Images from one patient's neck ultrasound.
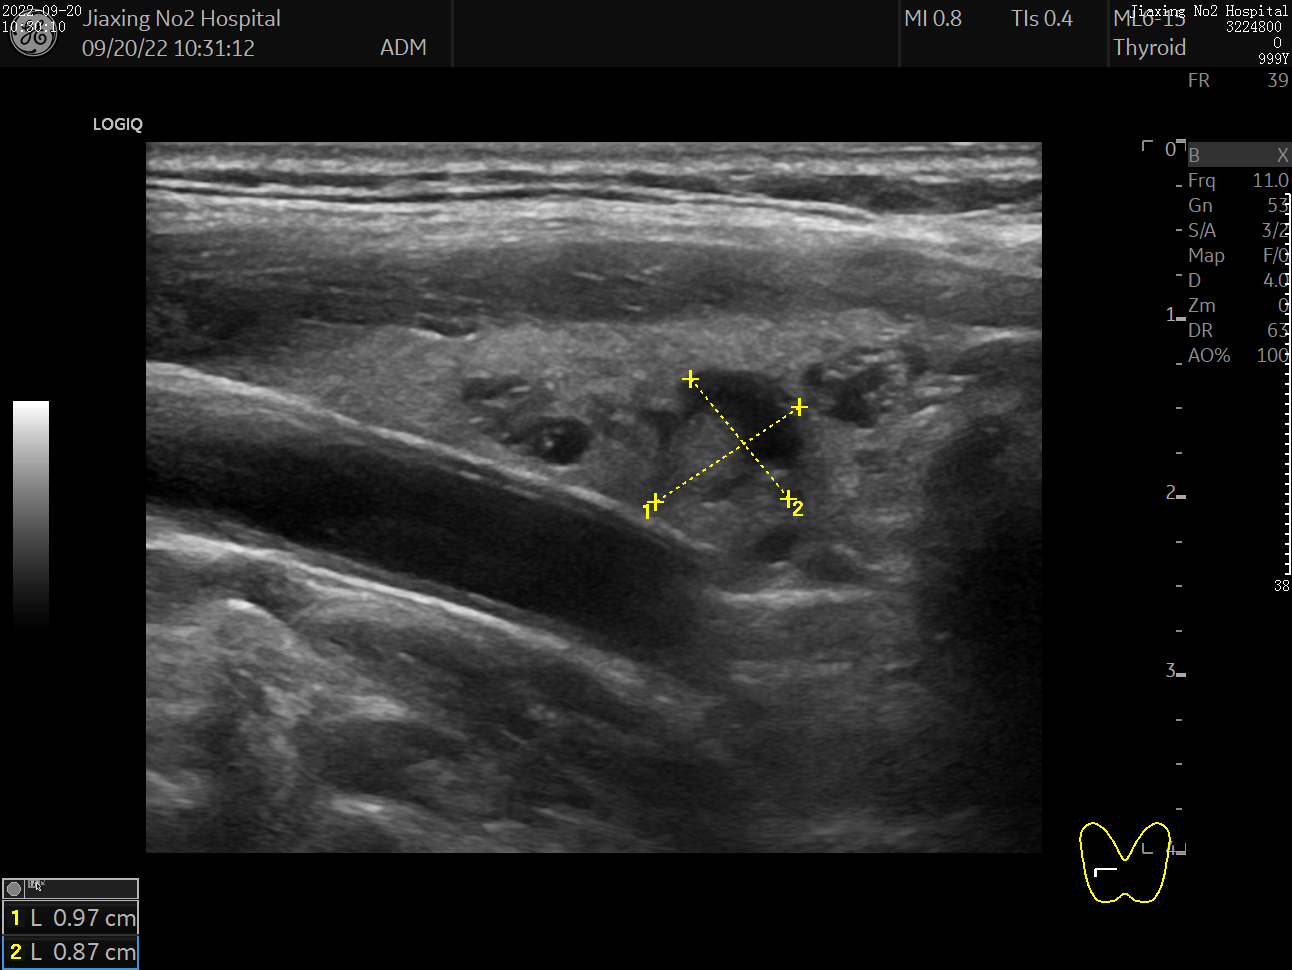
Image 1: B-mode, calipers placed.
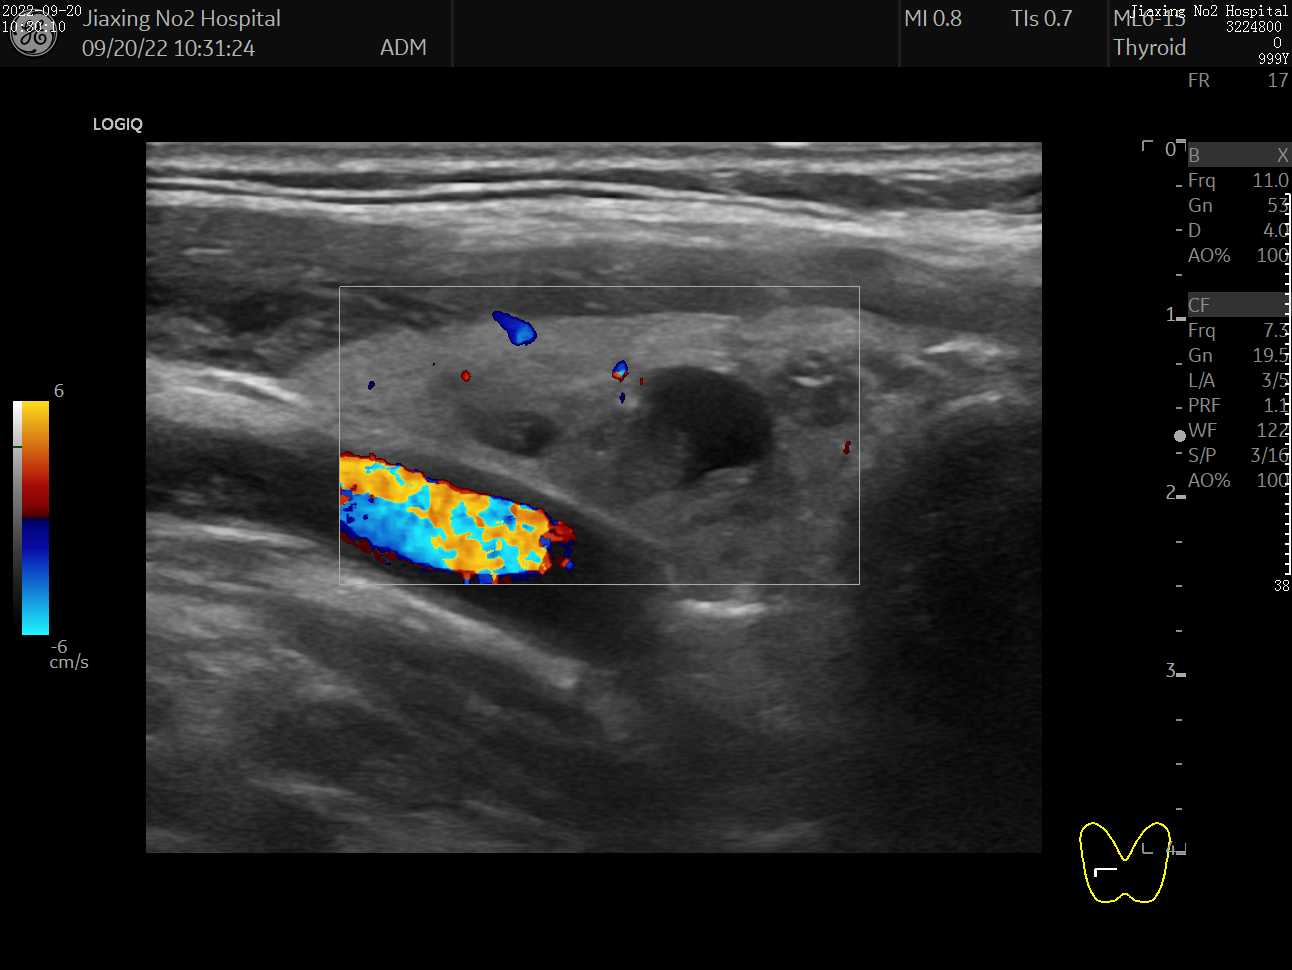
Image 2: Colour flow Doppler, longitudinal.
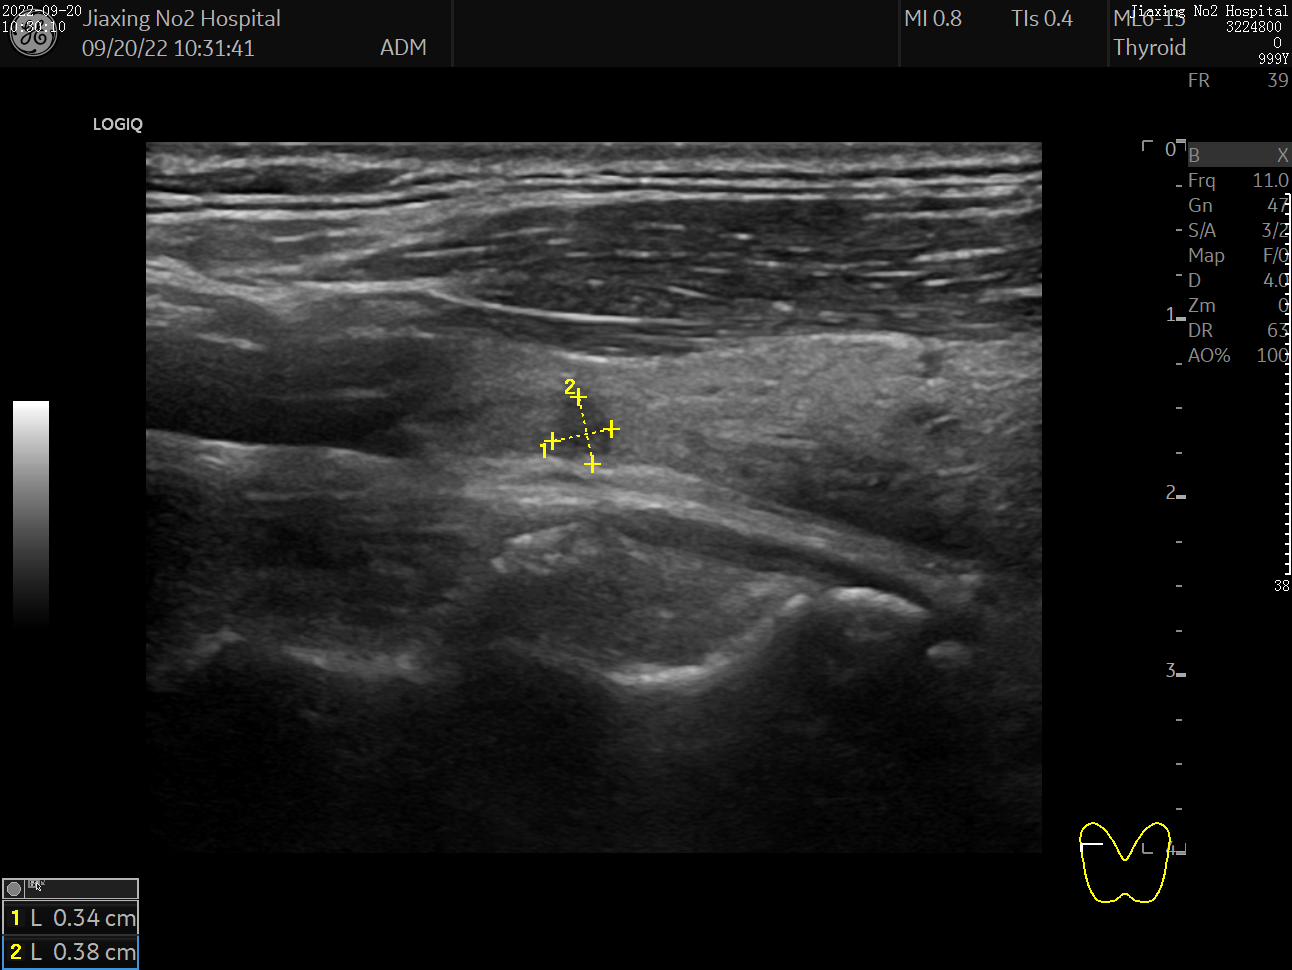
Image 3: B-mode, calipers placed.
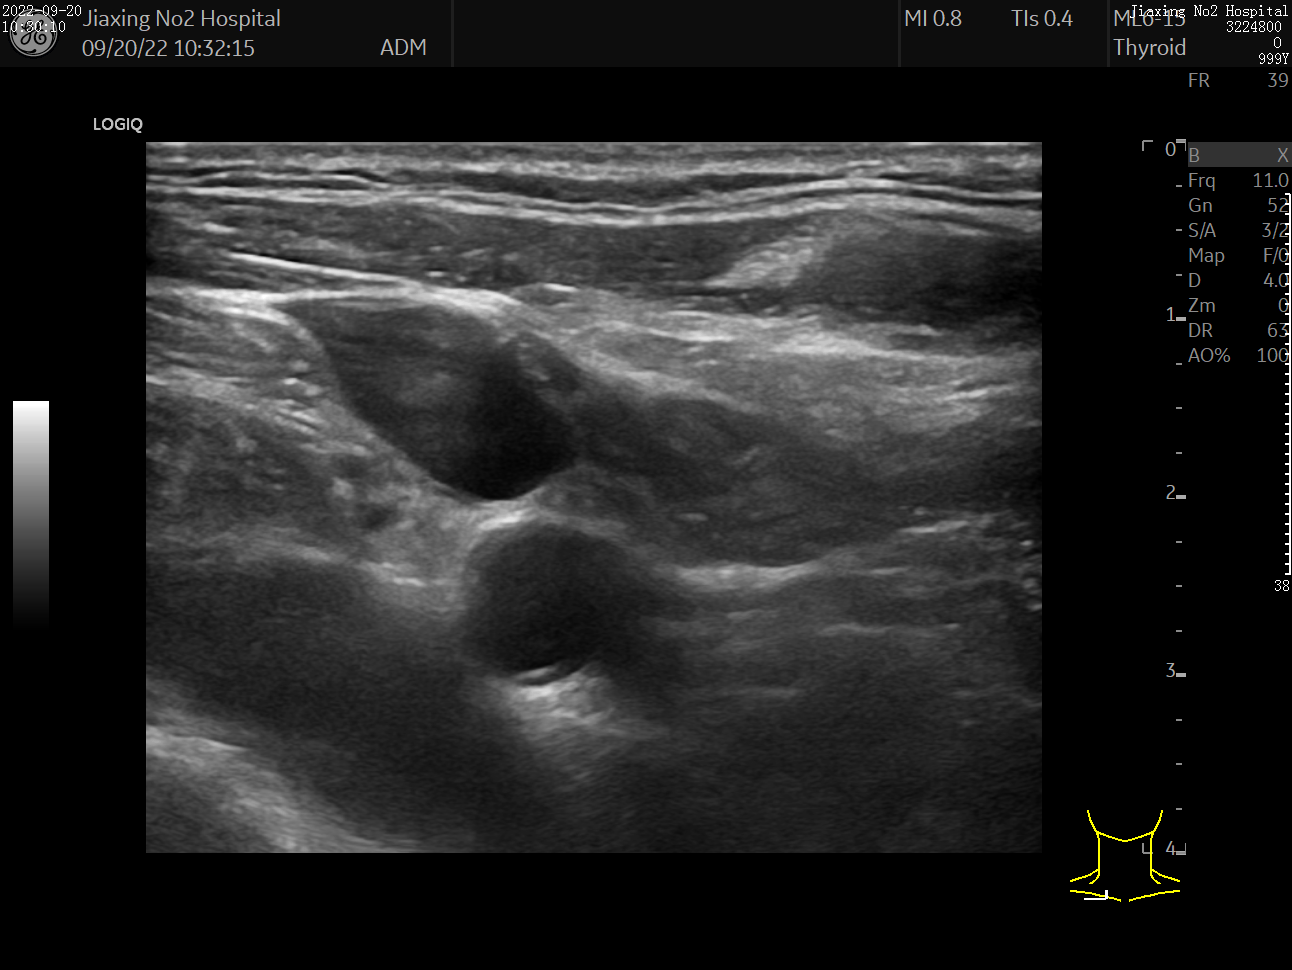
Image 4: B-mode.
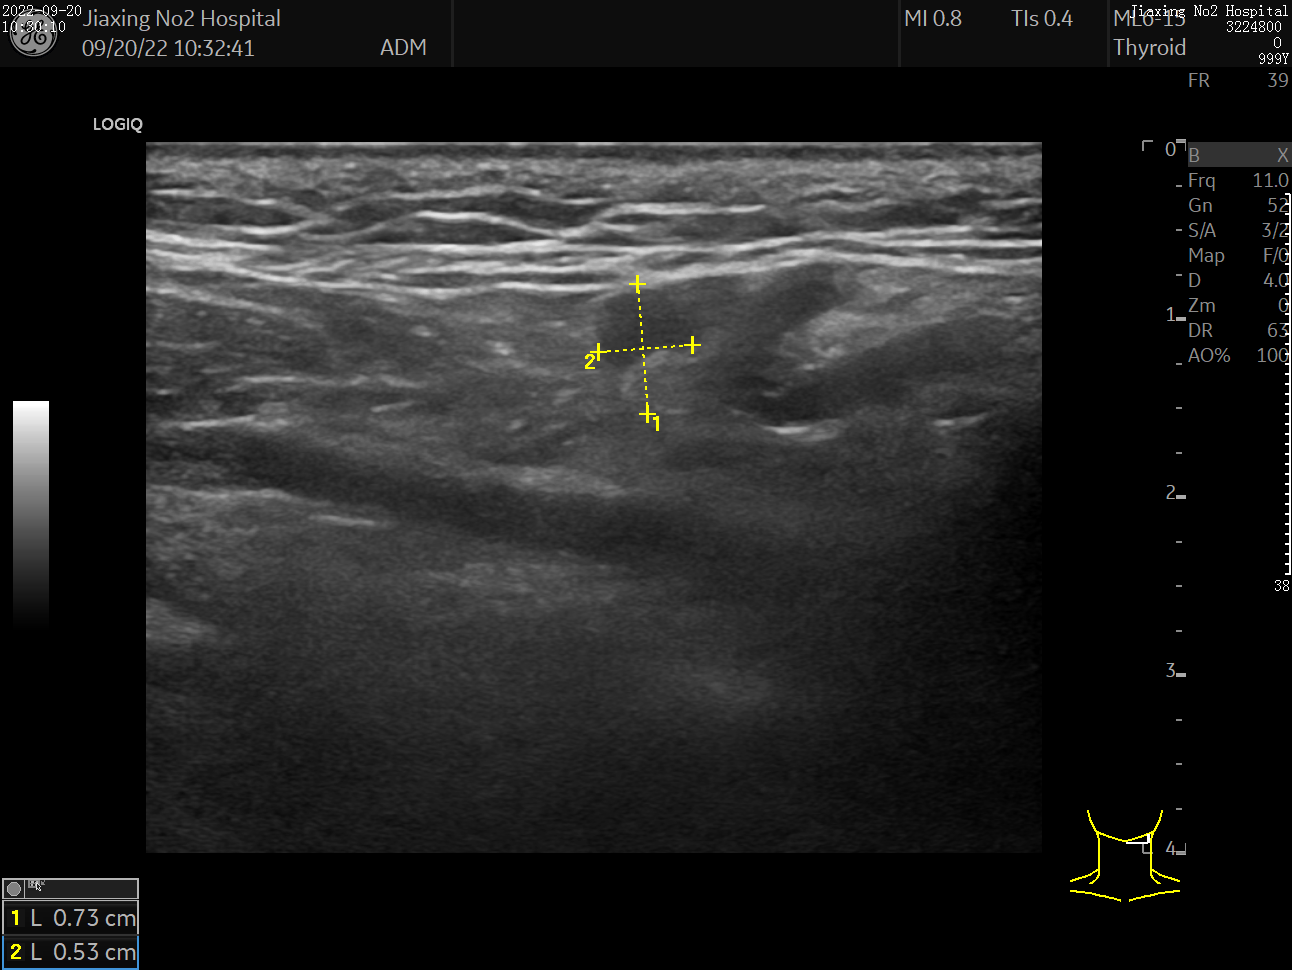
Image 5: B-mode, calipers placed.
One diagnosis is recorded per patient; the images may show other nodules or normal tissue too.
The patient had thyroid surgery, and histology showed a malignant tumour.